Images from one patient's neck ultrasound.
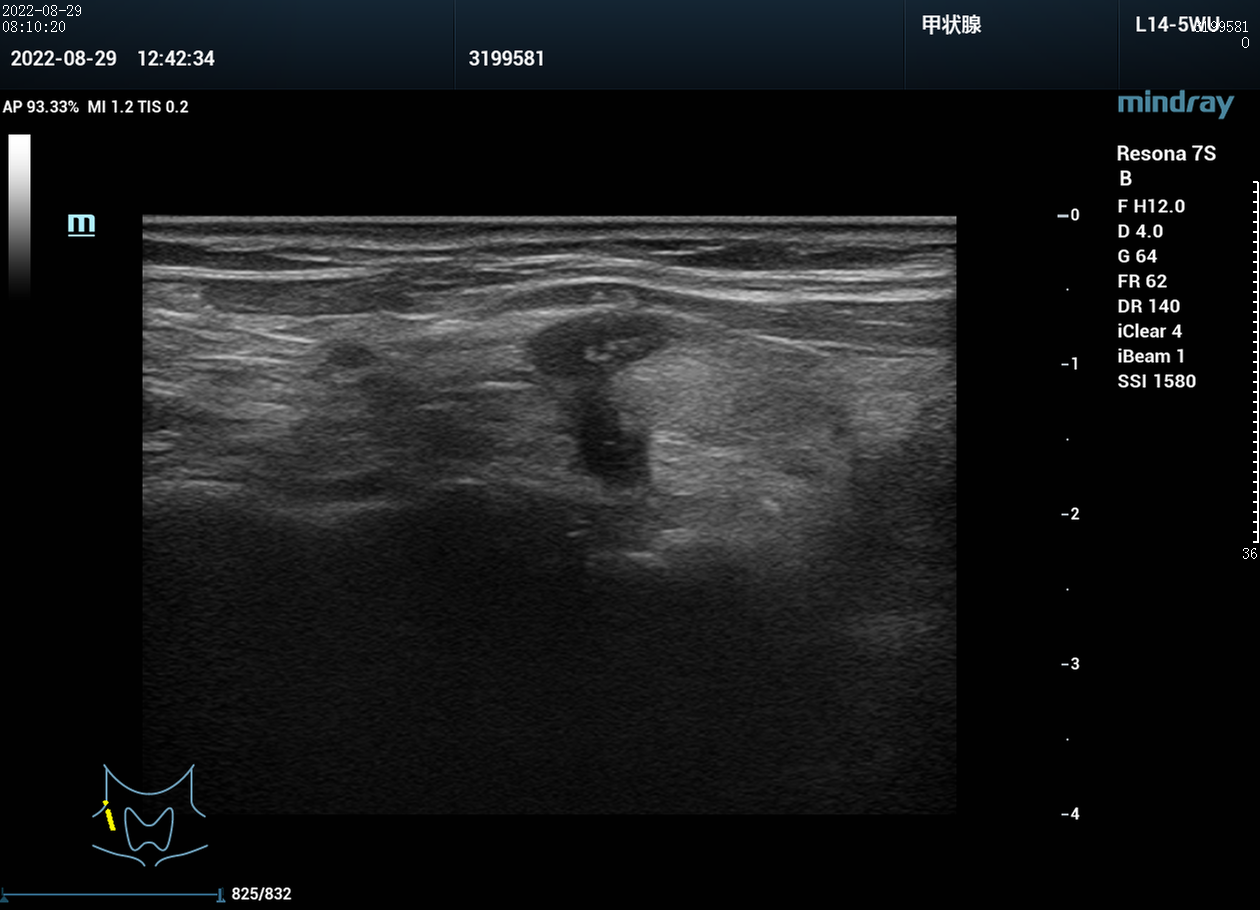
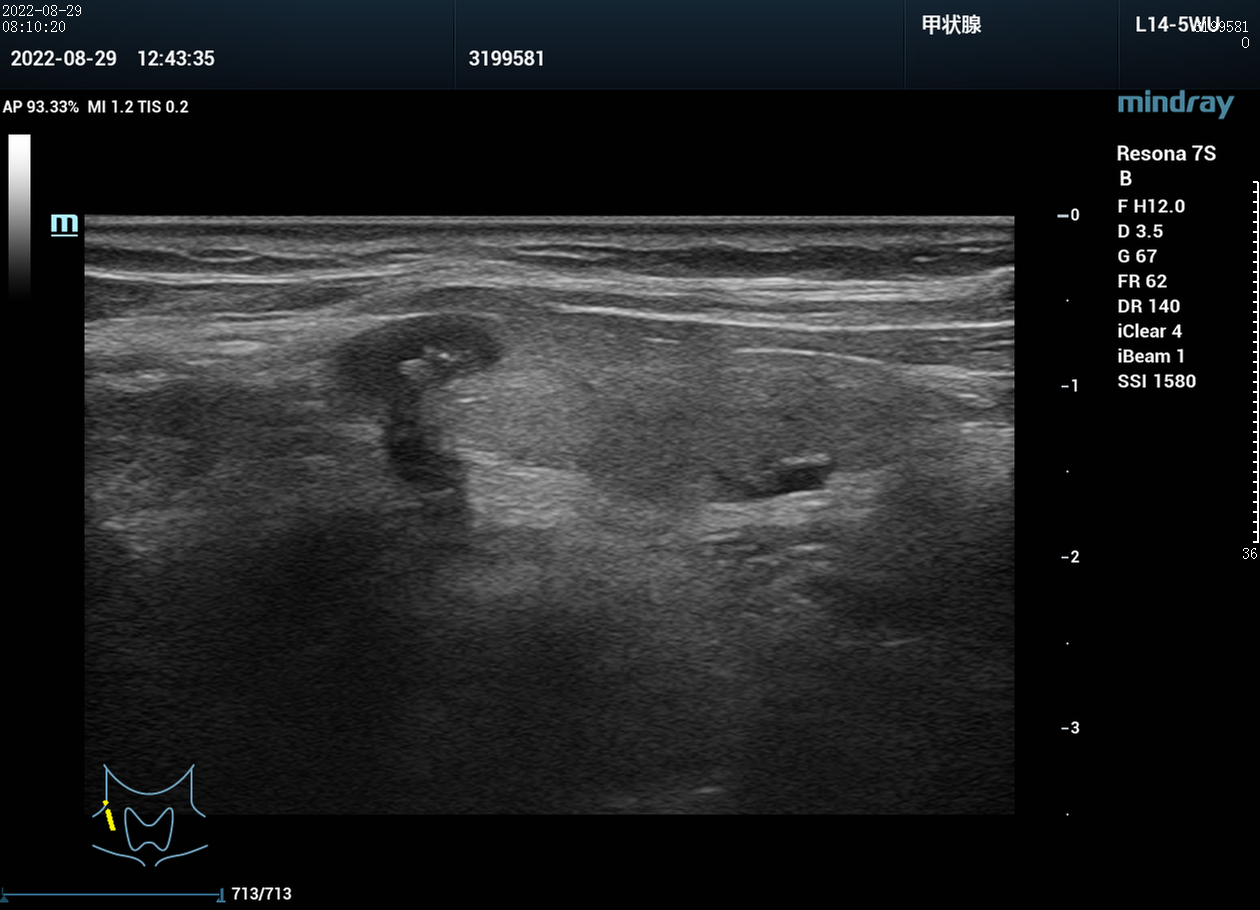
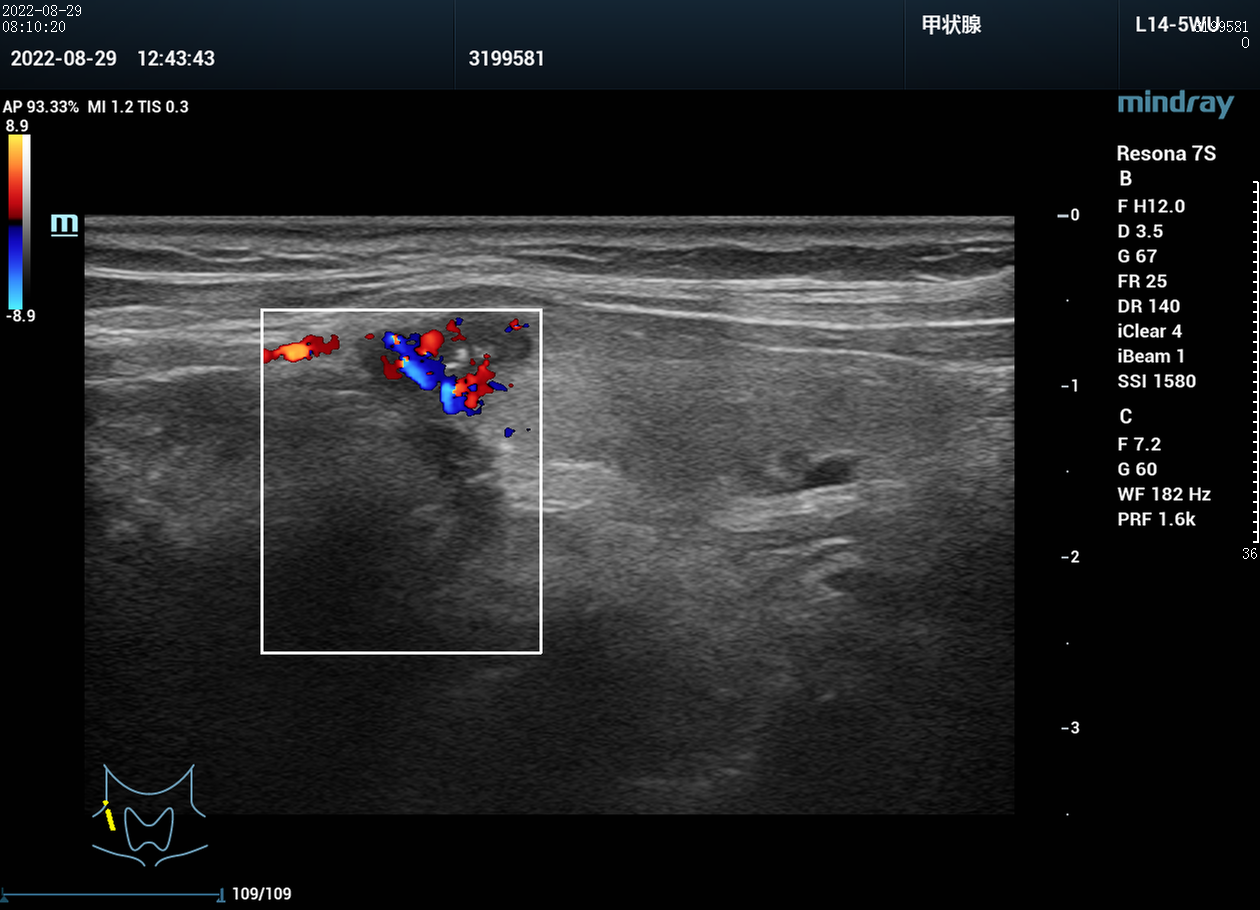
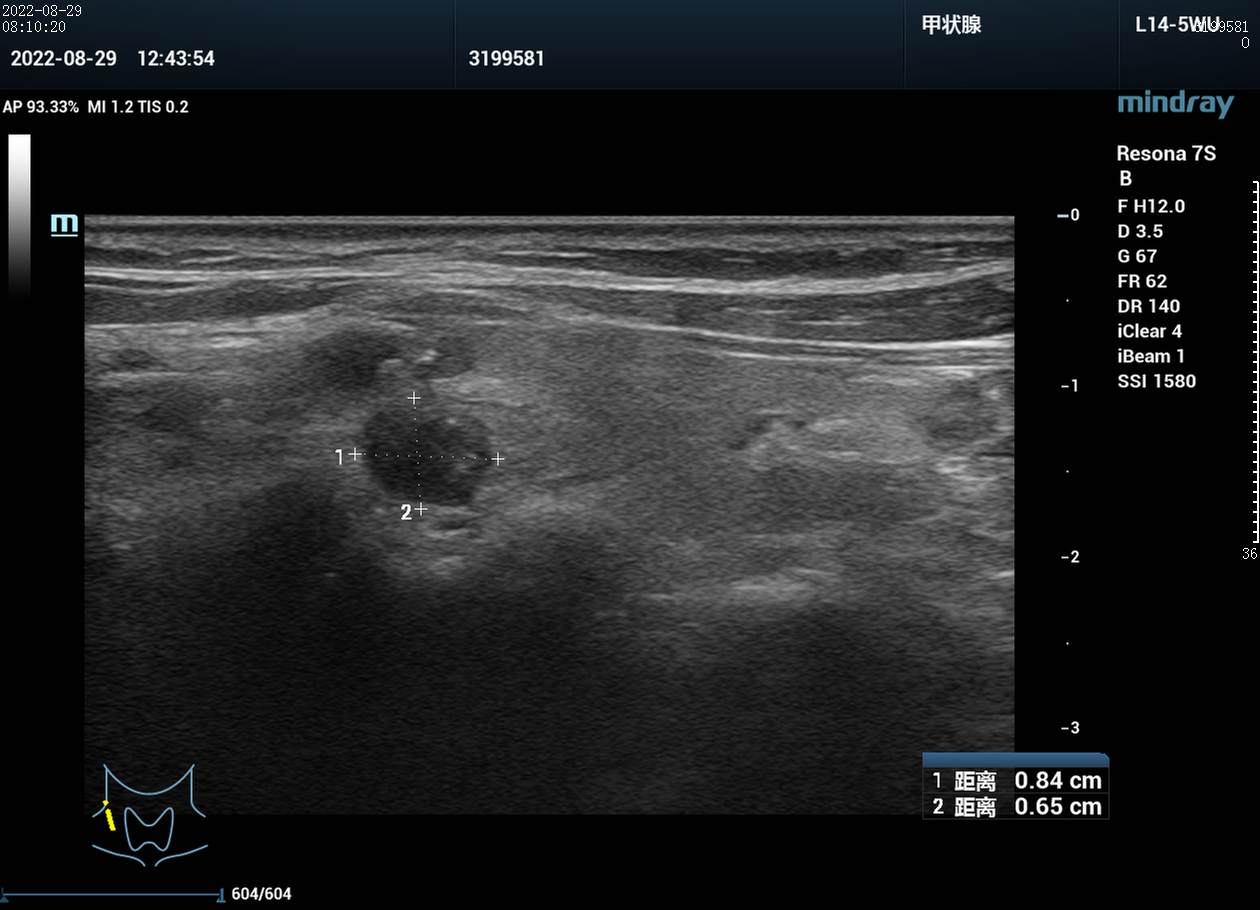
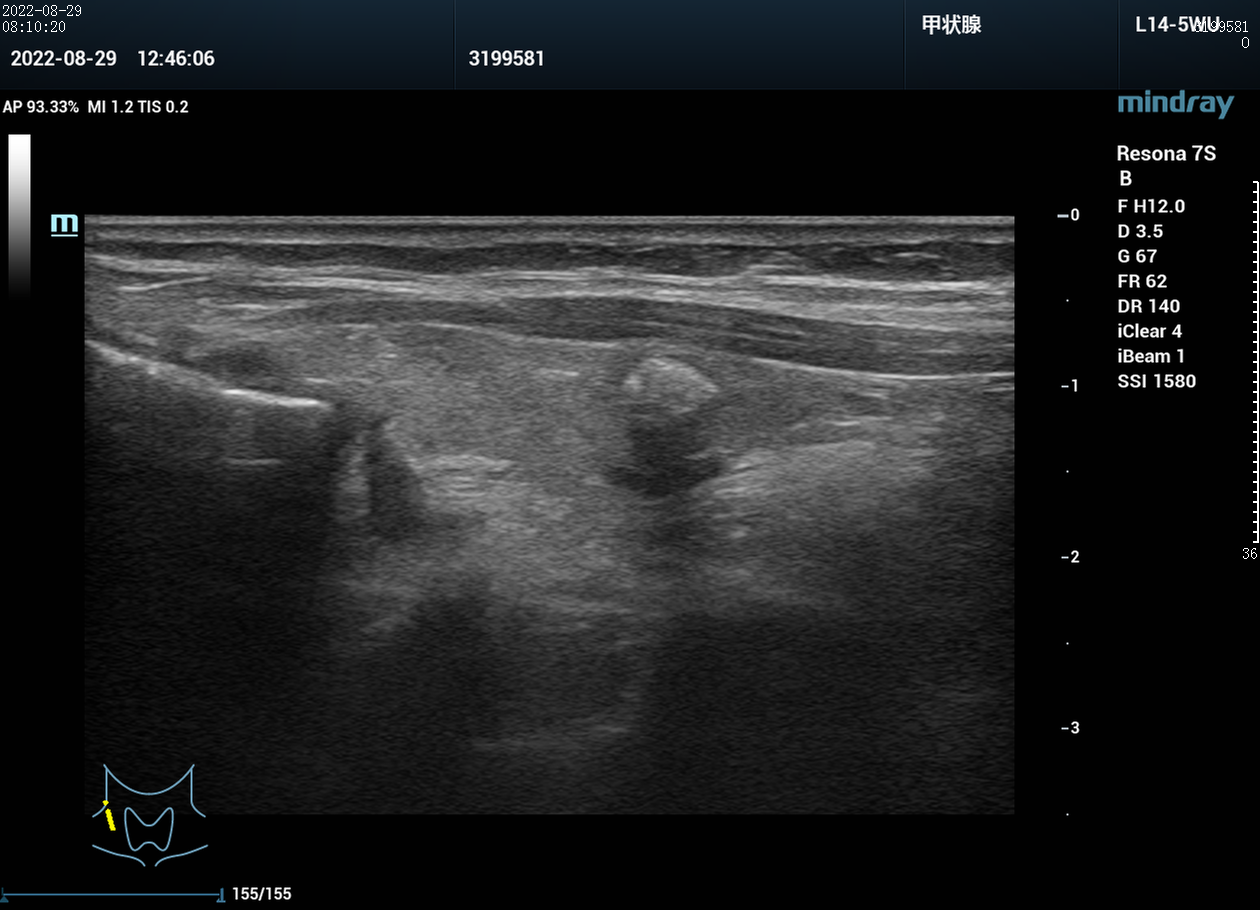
Grey-scale: images 1, 2, 4 and 5. Colour flow Doppler: image 3. Calipers on image 4.
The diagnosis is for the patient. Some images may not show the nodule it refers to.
Pathology after thyroid surgery: malignant.